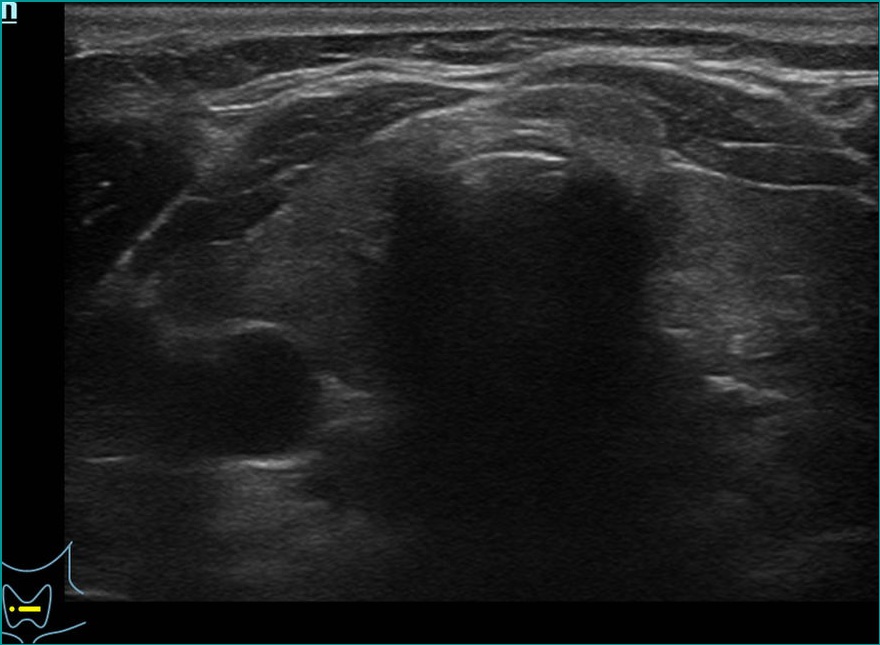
Ultrasound of the thyroid and neck.
Image 1: Grey-scale, transverse.
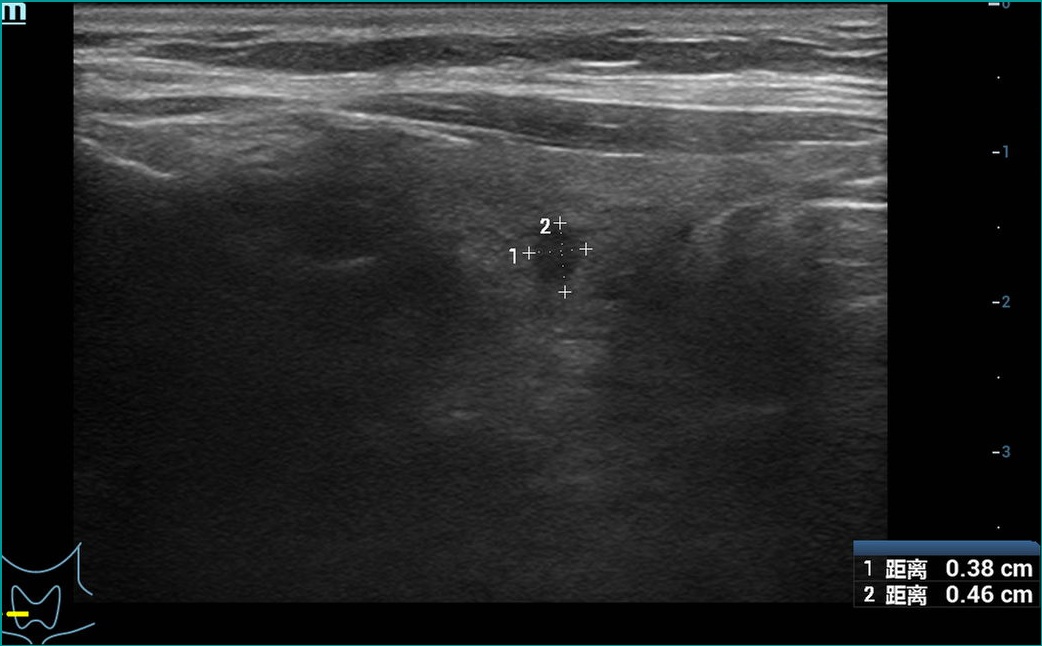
Image 2: Grey-scale, calipers placed.
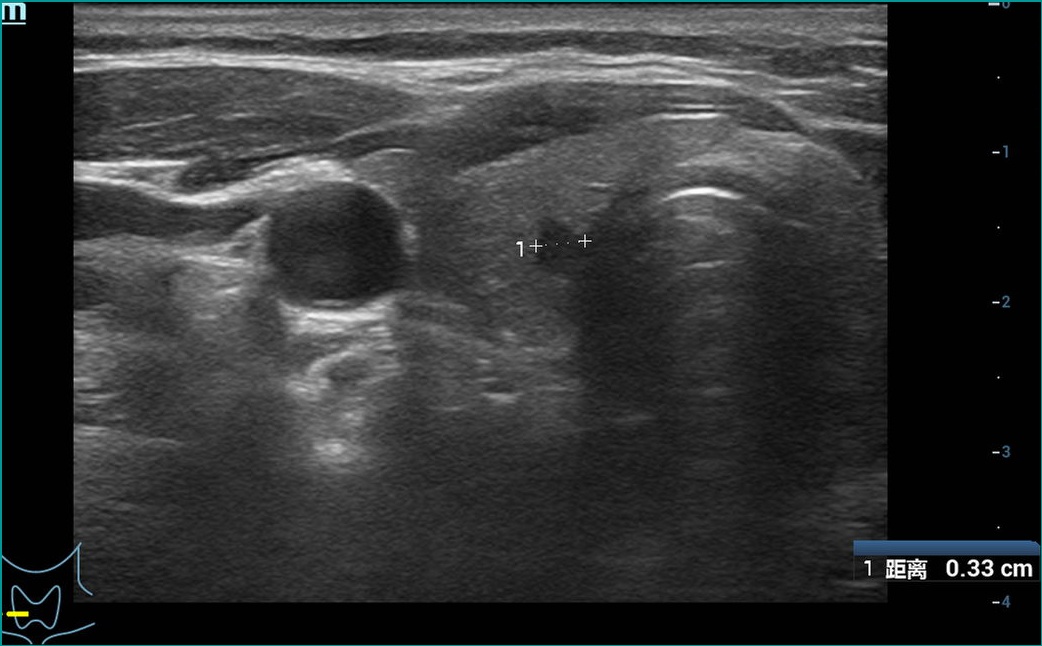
Image 3: Grey-scale, transverse, calipers placed.
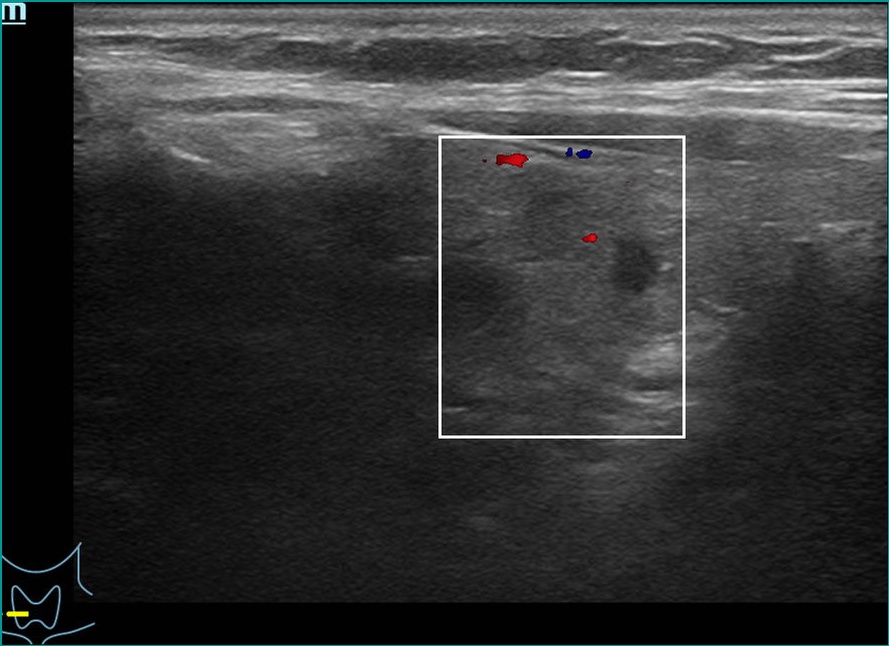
Image 4: Doppler mode.
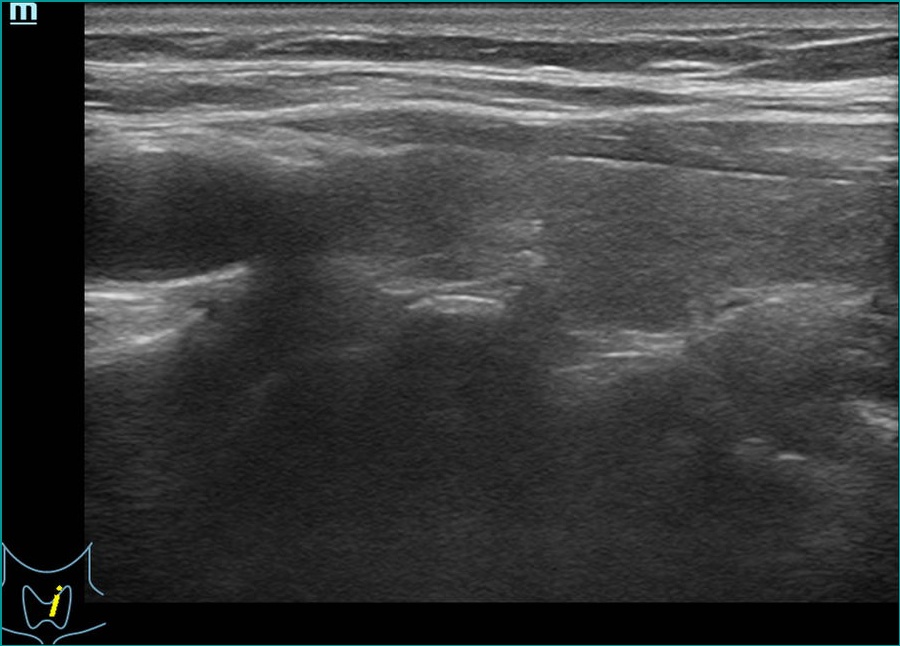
Image 5: Grey-scale.
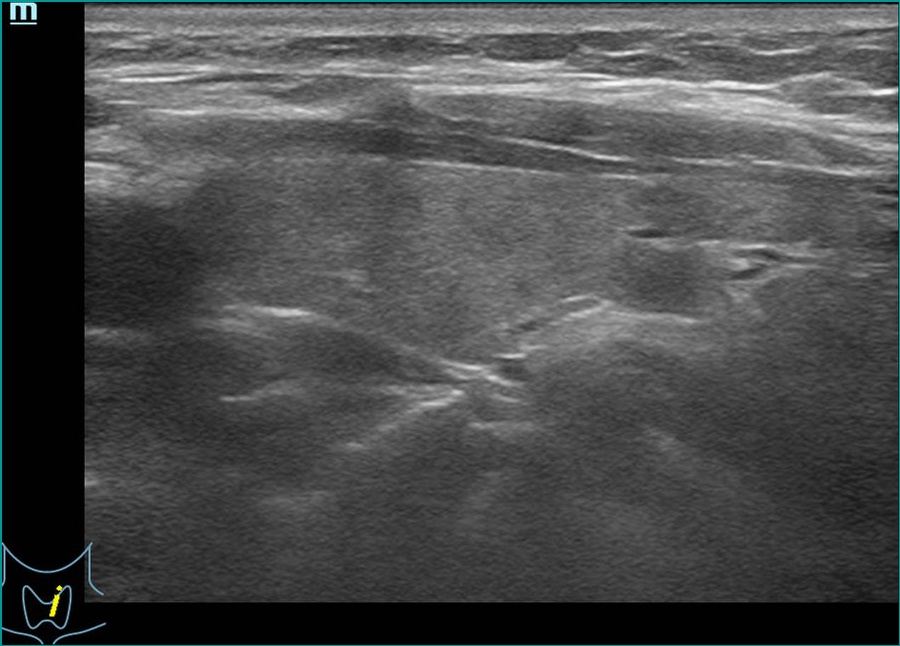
Image 6: Grey-scale.
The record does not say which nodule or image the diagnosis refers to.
Postoperative pathology: malignant.